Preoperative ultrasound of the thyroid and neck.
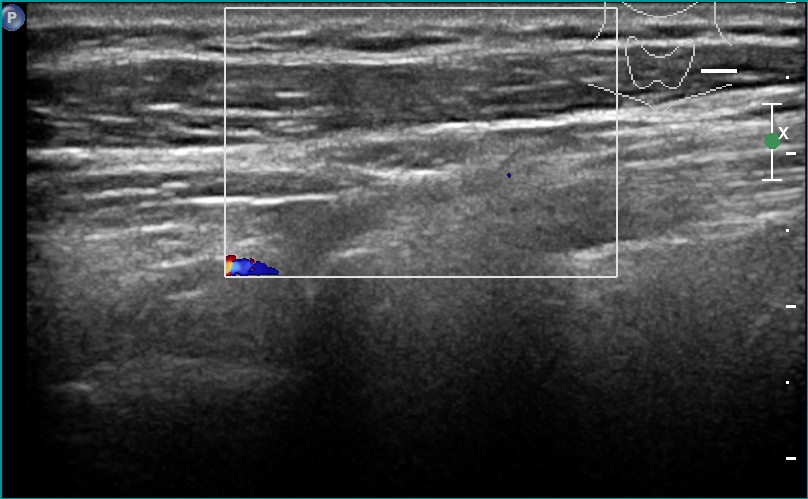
Image 1: Doppler mode.
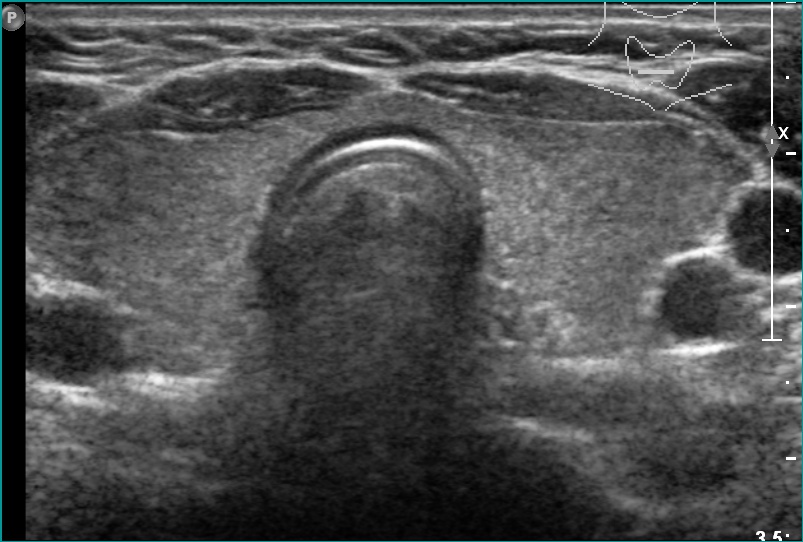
Image 2: Grey-scale, transverse.
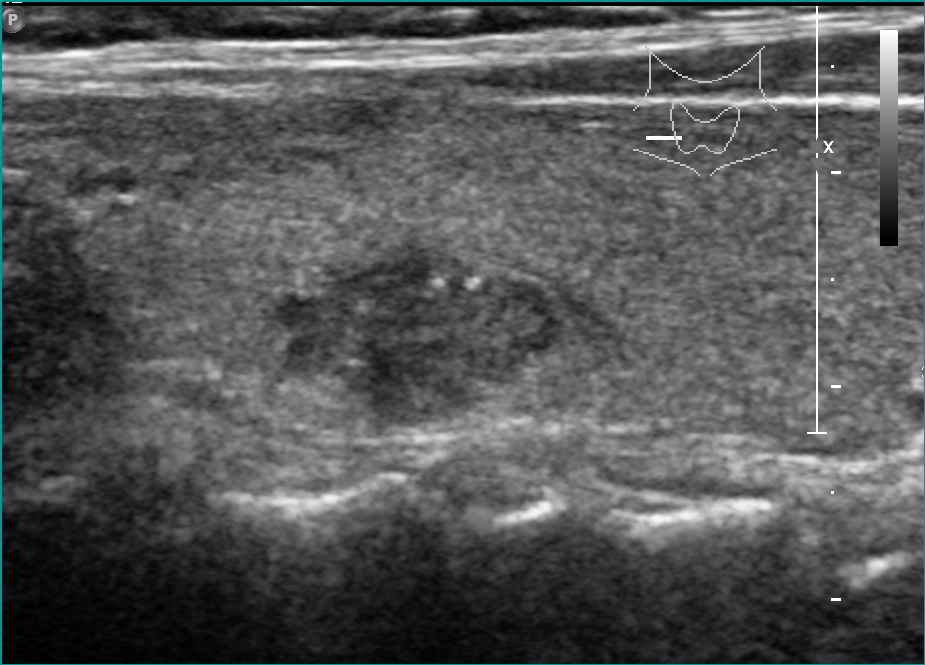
Image 3: Grey-scale.
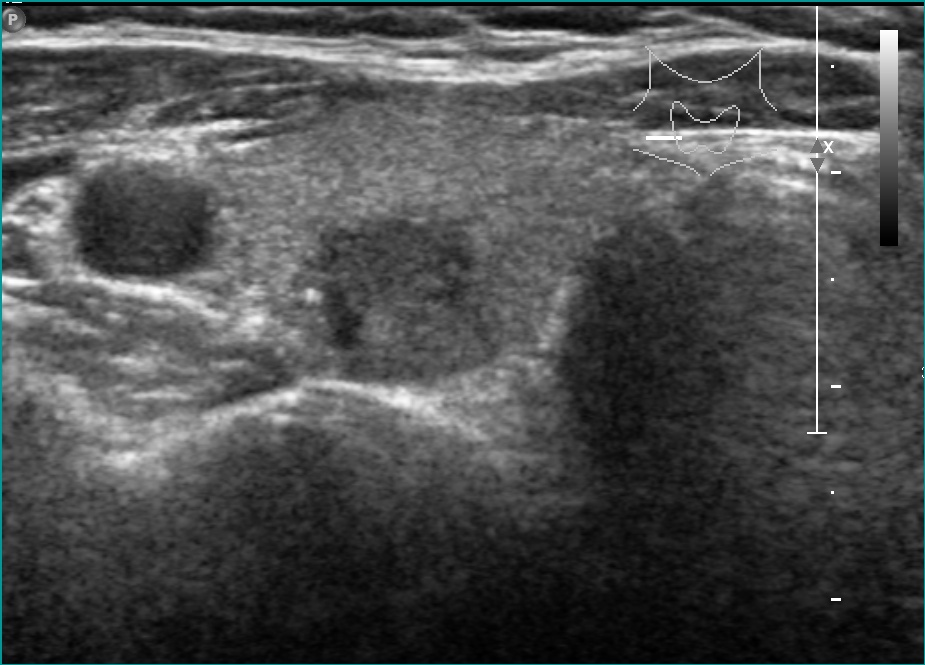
Image 4: Grey-scale, transverse.
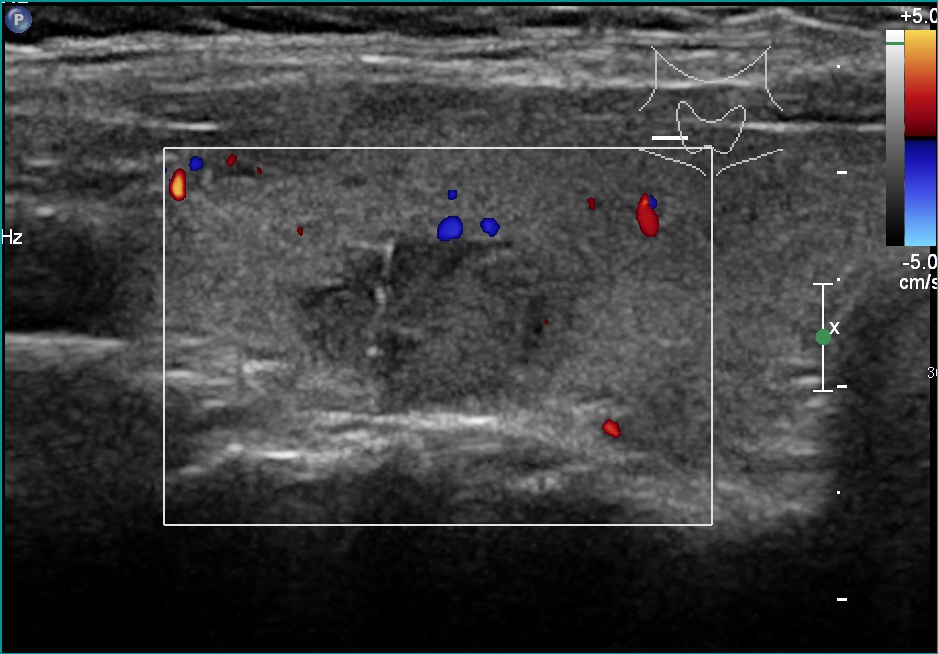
Image 5: Colour flow Doppler.
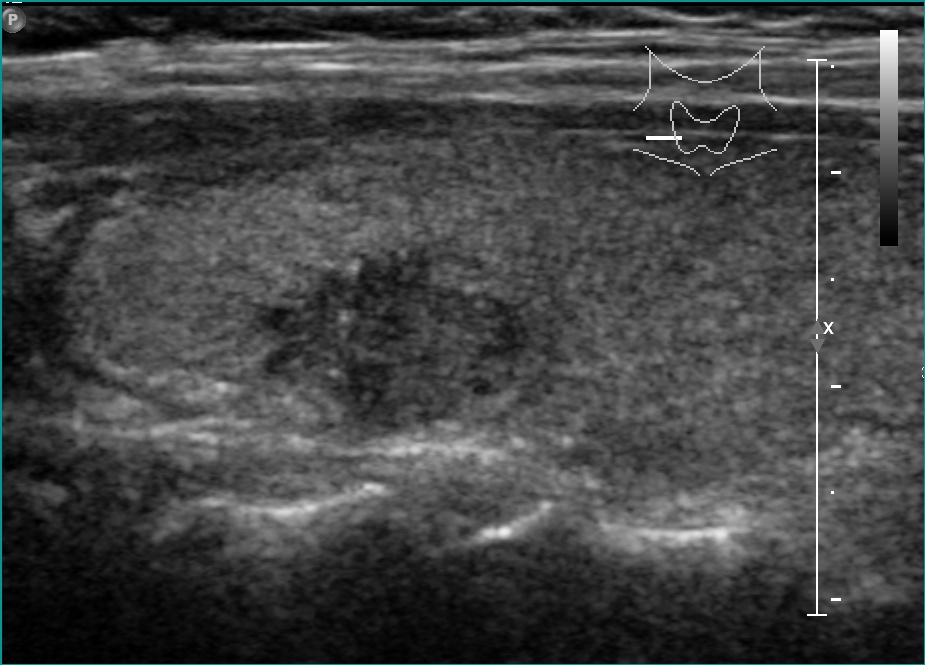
Image 6: Grey-scale.
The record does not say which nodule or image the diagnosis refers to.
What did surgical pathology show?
Malignant.